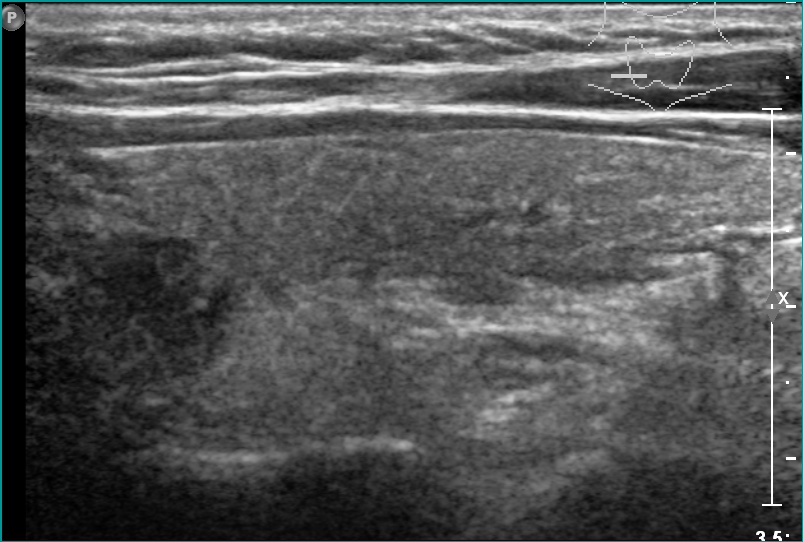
Neck ultrasound for thyroid disease.
Image 1: Grey-scale.
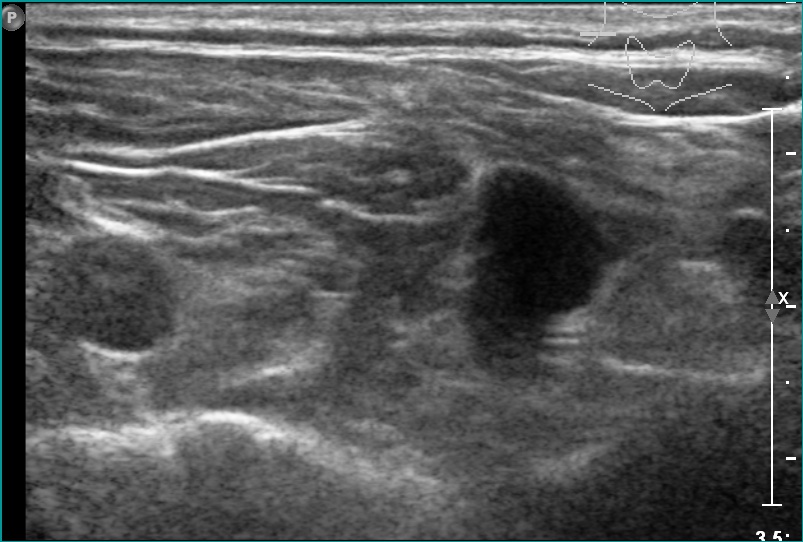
Image 2: Grey-scale.
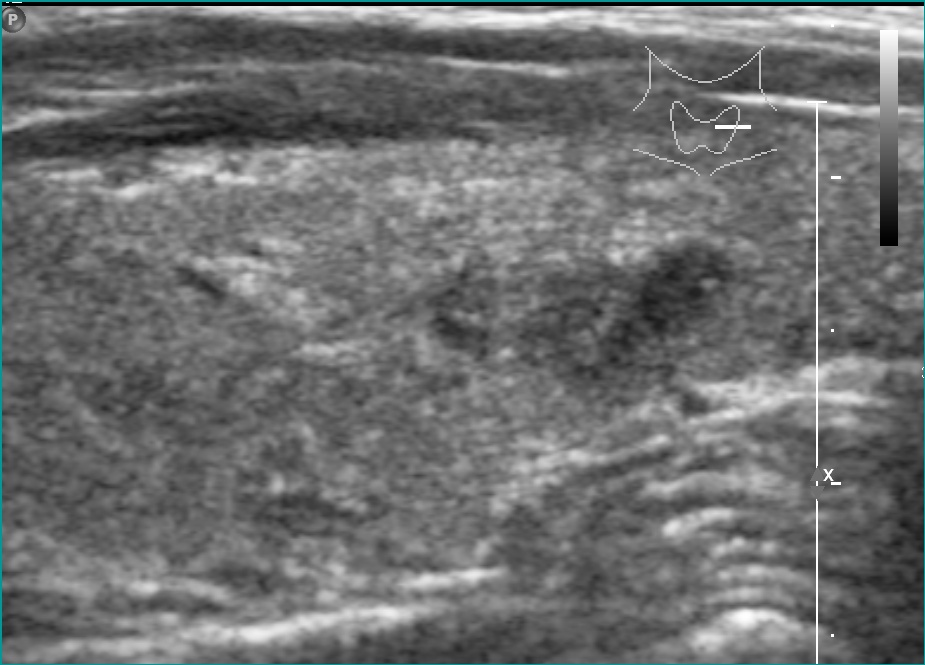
Image 3: Grey-scale, transverse.
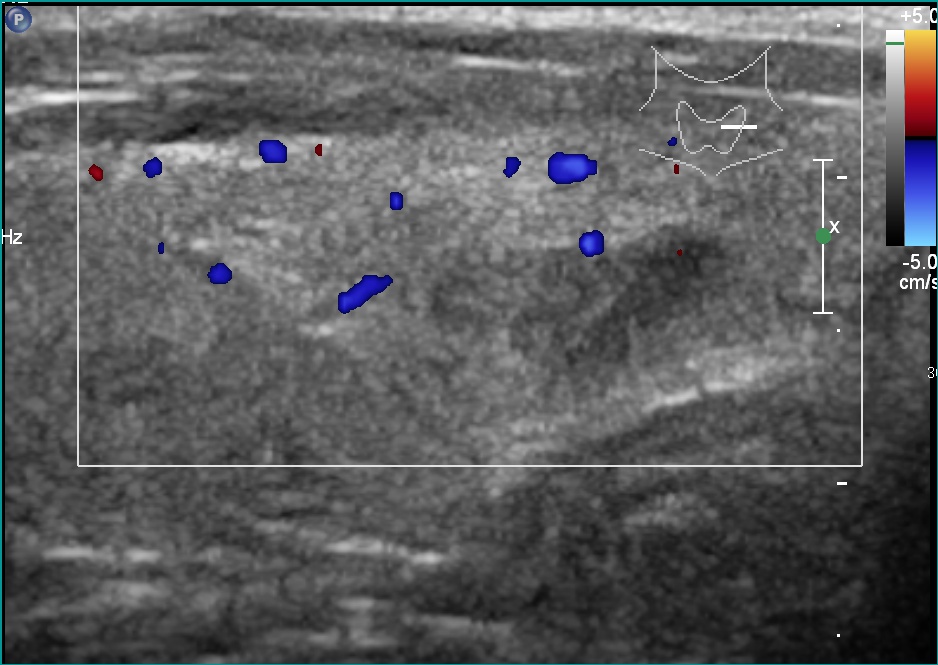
Image 4: Colour Doppler, transverse.
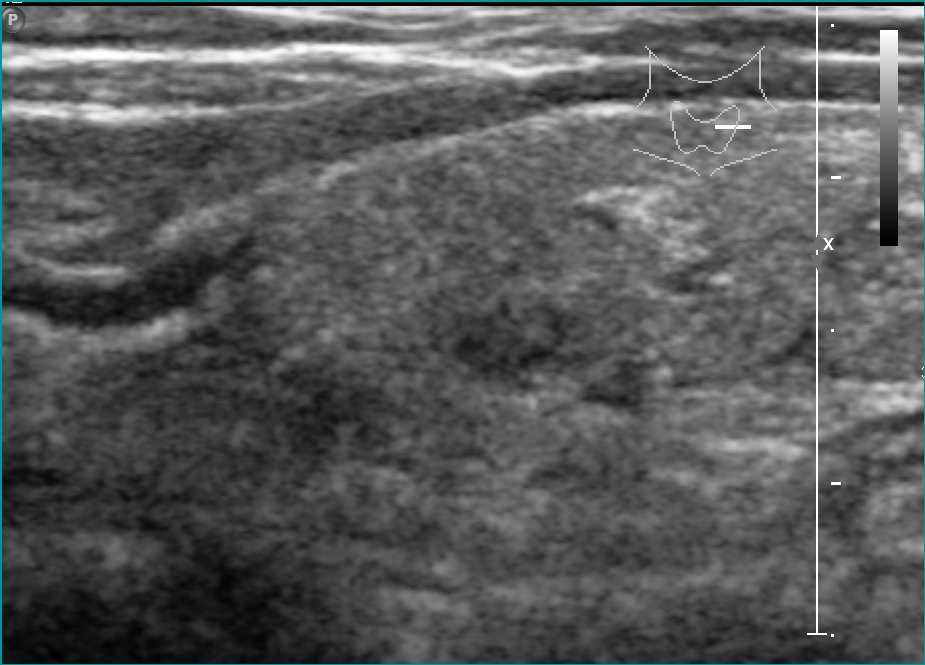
Image 5: Grey-scale, transverse.
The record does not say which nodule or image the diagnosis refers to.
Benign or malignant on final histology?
The thyroid tissue removed at surgery was benign on histology.